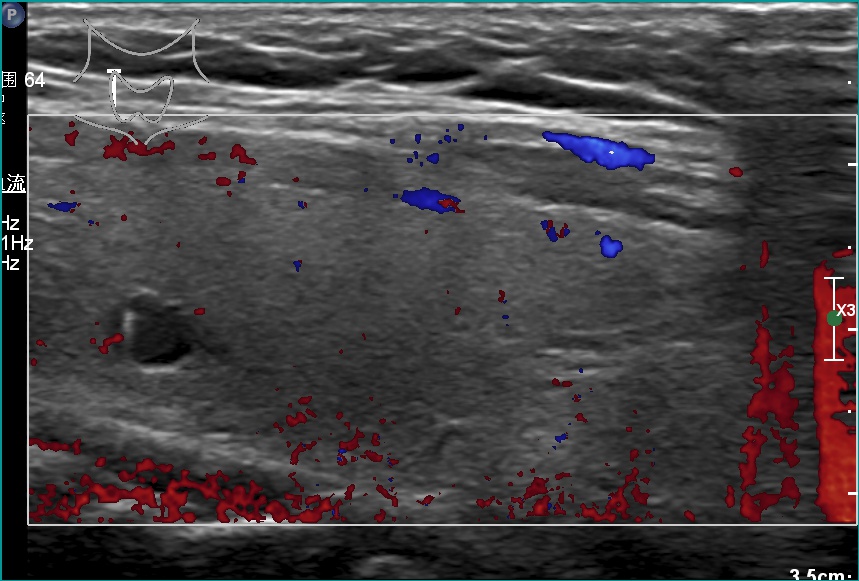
Thyroid ultrasound examination, with neck views.
Image 1: Colour Doppler, longitudinal.
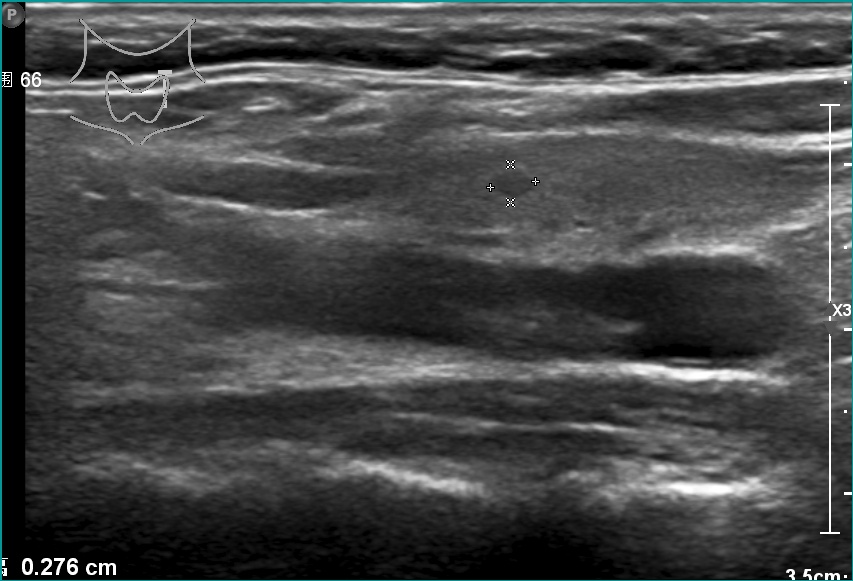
Image 2: Grey-scale, calipers placed.
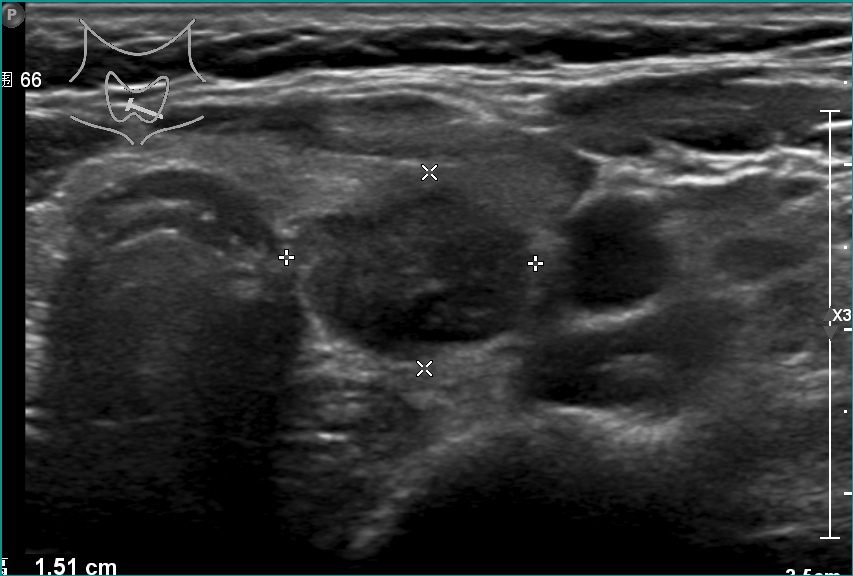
Image 3: Grey-scale, transverse, calipers placed.
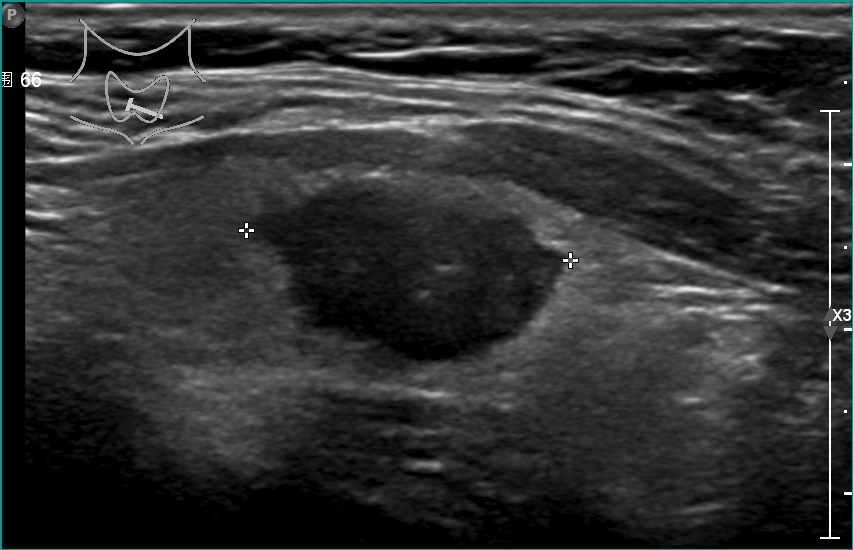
Image 4: Grey-scale, longitudinal, calipers placed.
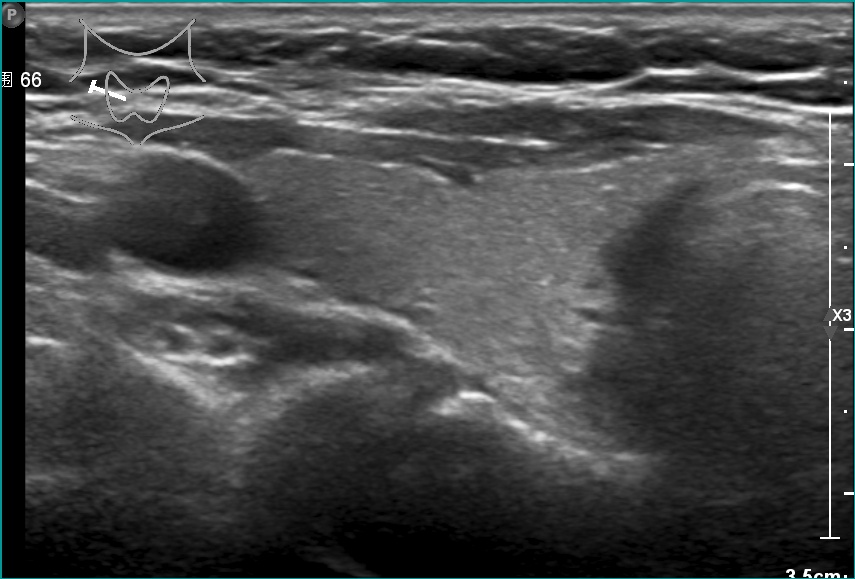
Image 5: Grey-scale, transverse.
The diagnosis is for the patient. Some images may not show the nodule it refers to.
Surgical histology: malignant.